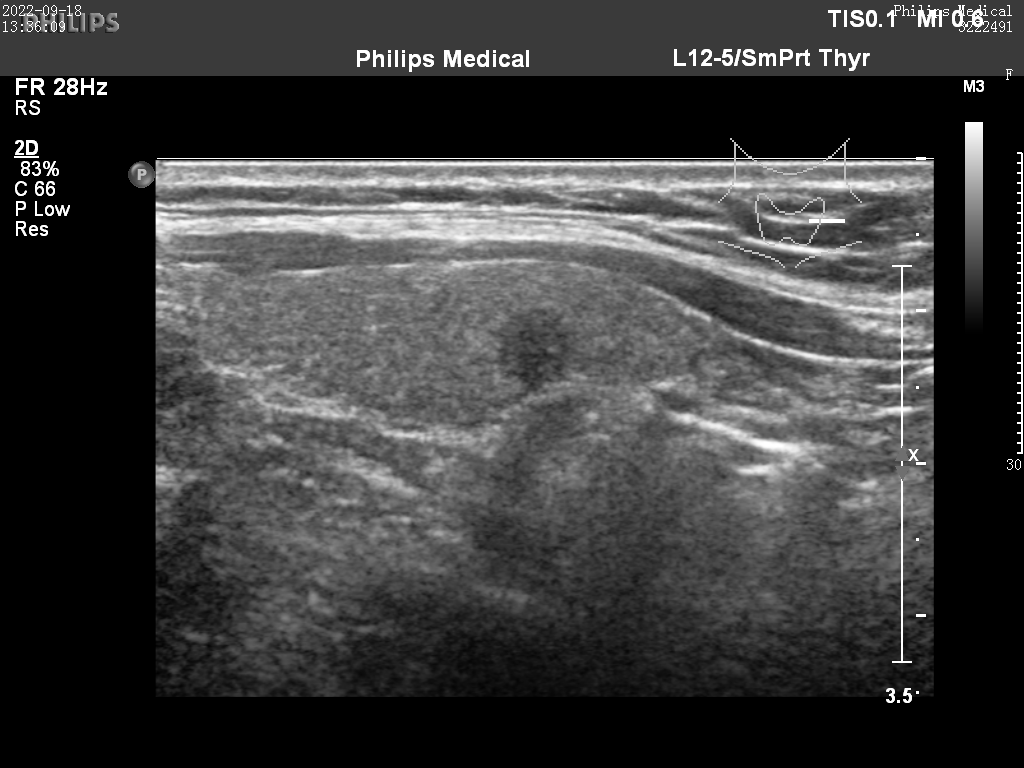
Thyroid and neck sonography.
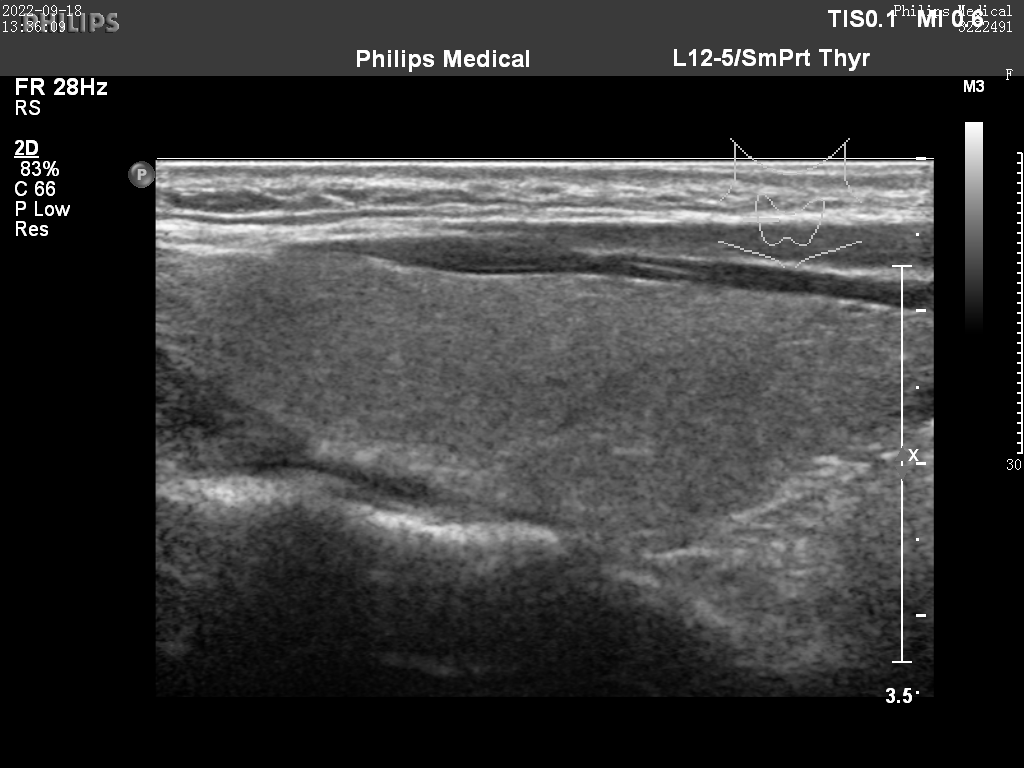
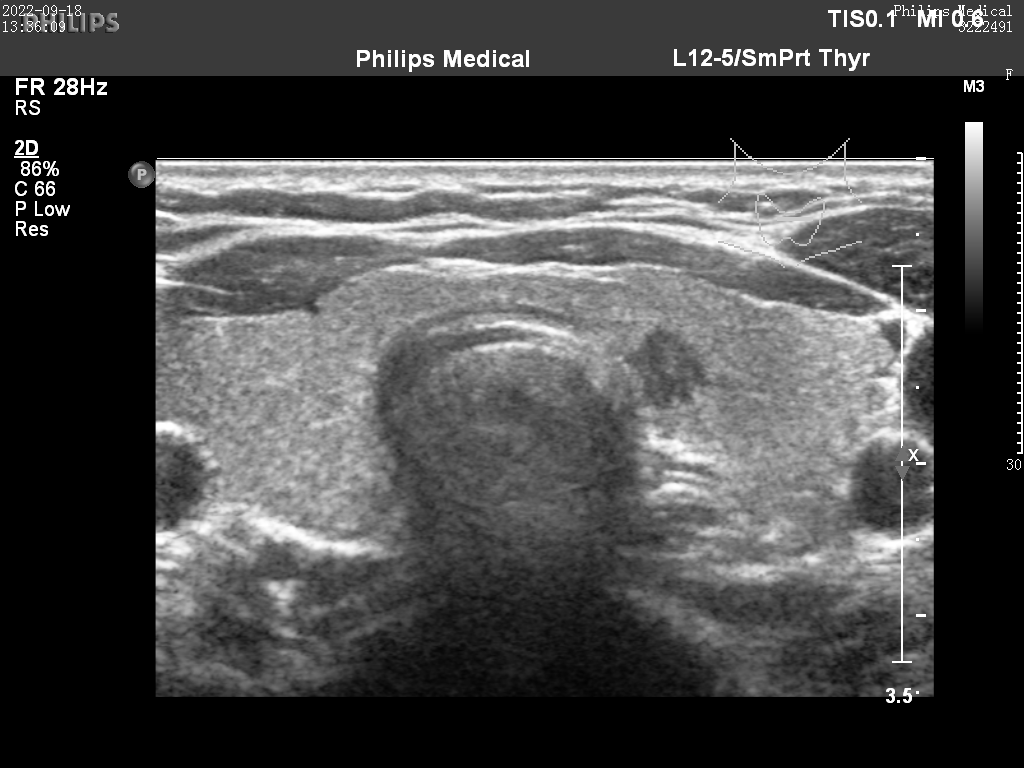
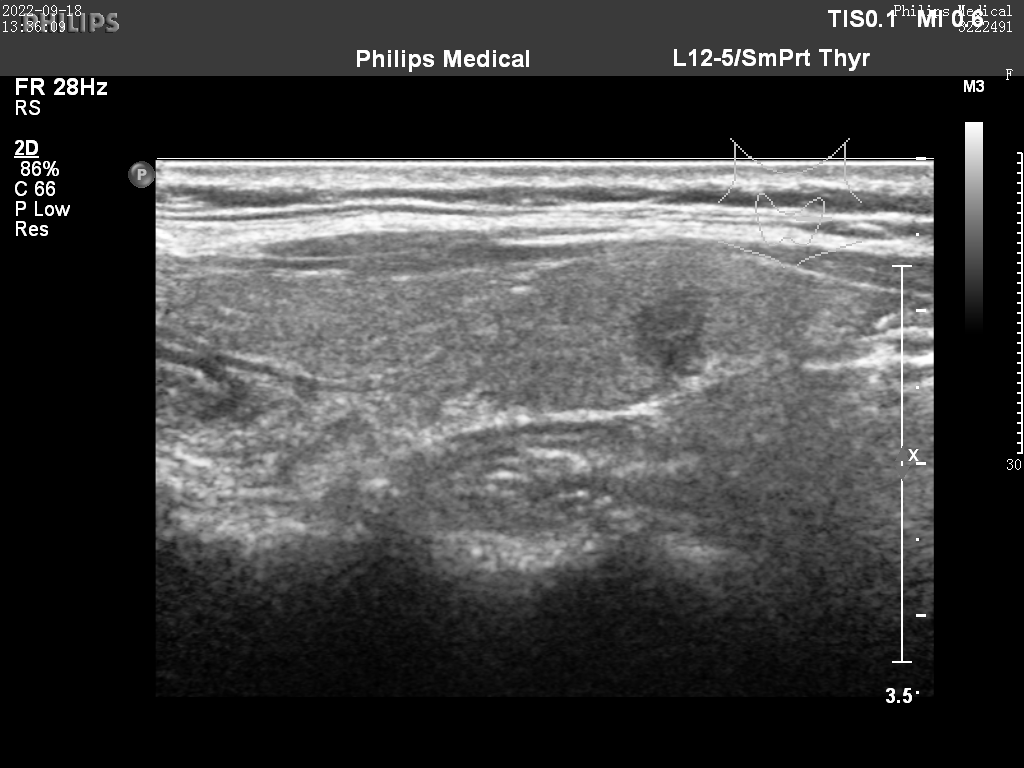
B-mode: all images. Transverse: image 3. Longitudinal: images 2 and 4. No calipers are shown.
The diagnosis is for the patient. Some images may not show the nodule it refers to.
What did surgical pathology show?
Malignant.